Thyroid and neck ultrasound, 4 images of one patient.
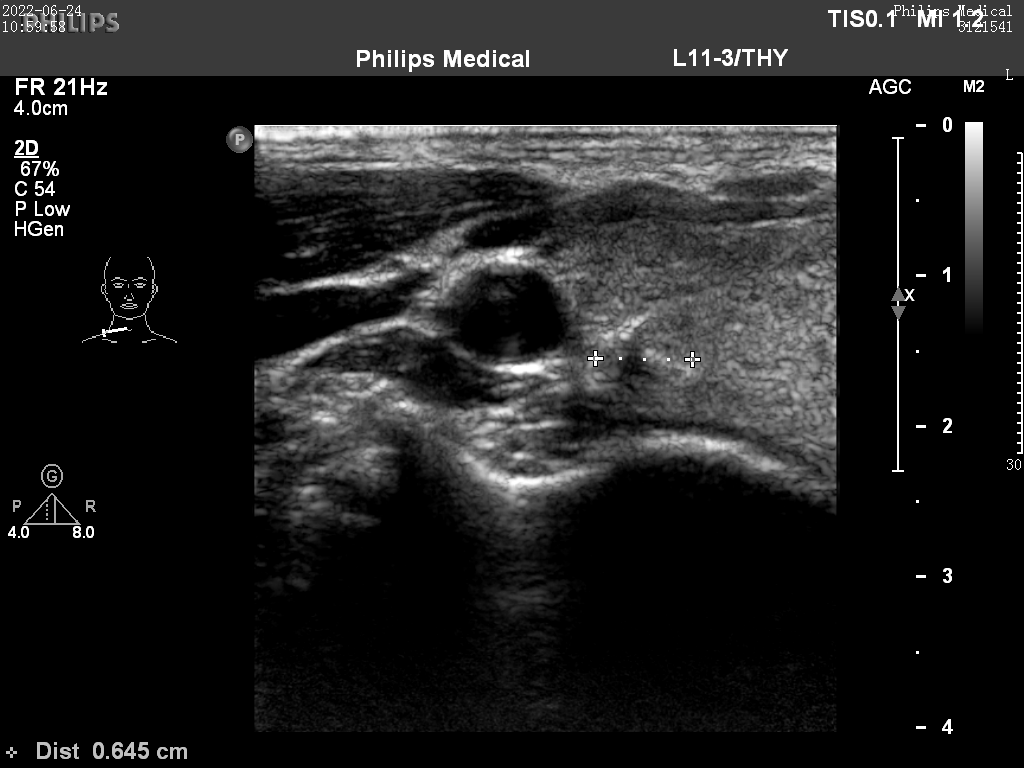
Image 1: B-mode, transverse, calipers placed.
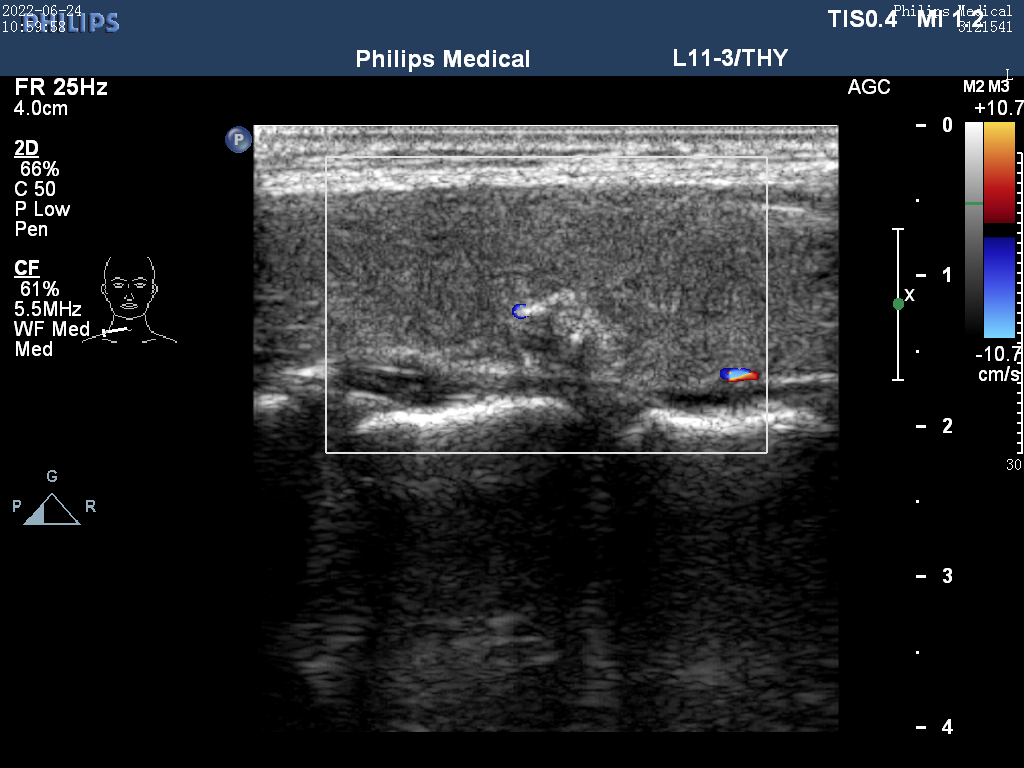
Image 2: Colour Doppler, longitudinal.
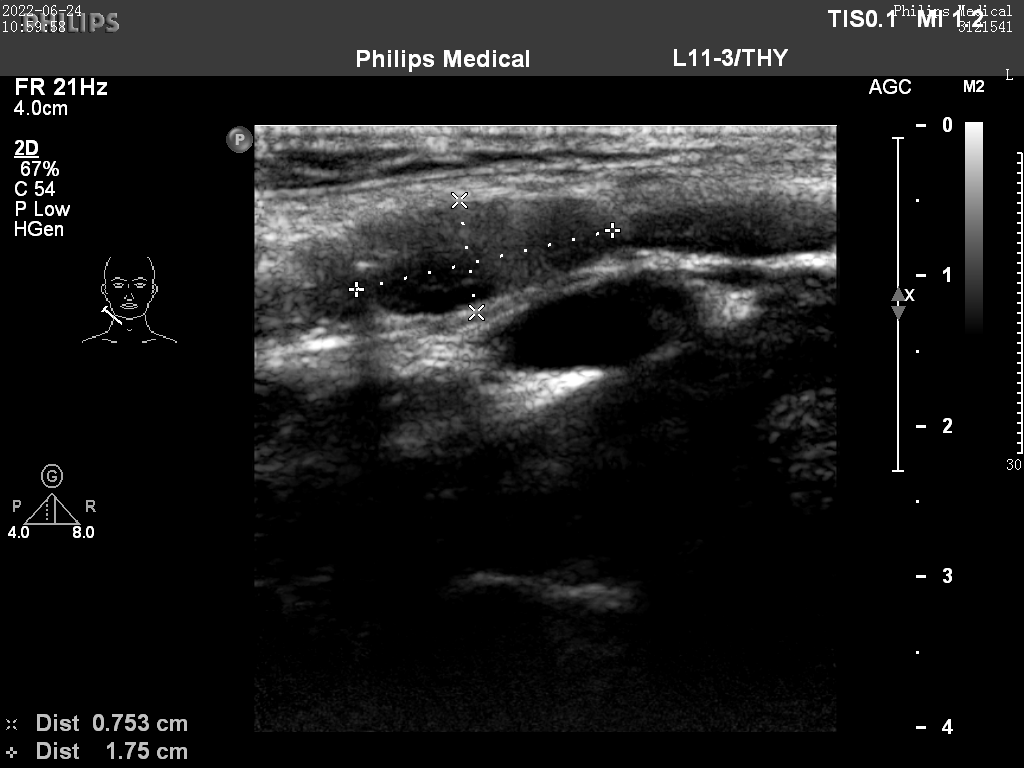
Image 3: B-mode, calipers placed.
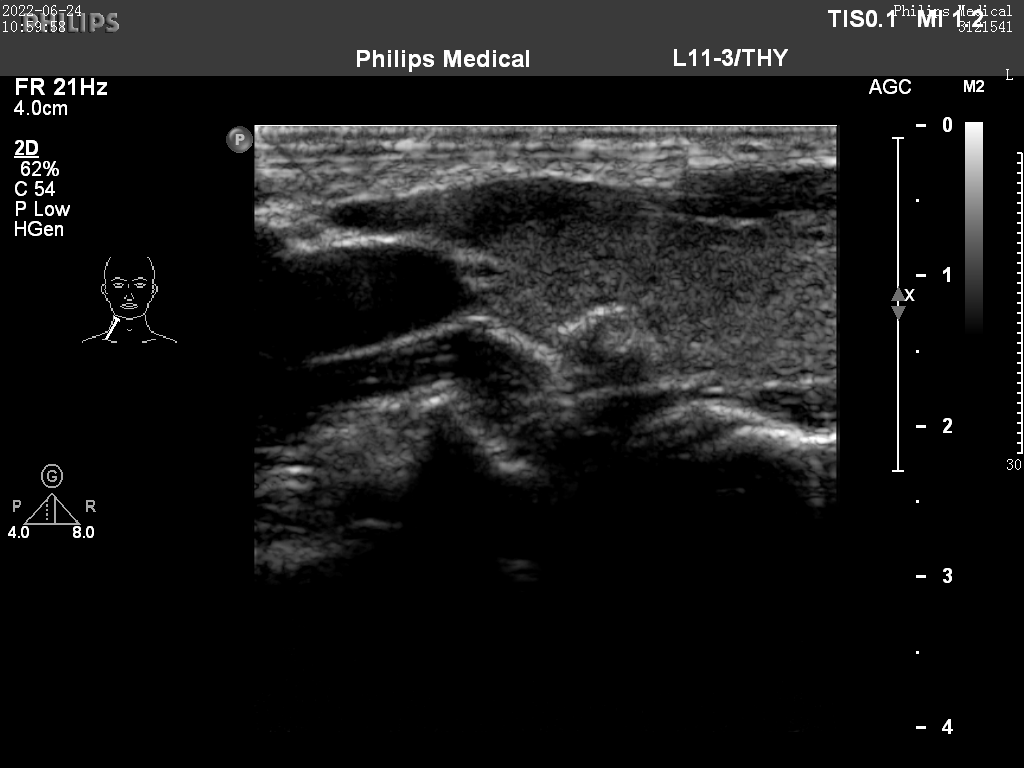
Image 4: B-mode.
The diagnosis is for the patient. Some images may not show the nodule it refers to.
Surgical histology: malignant.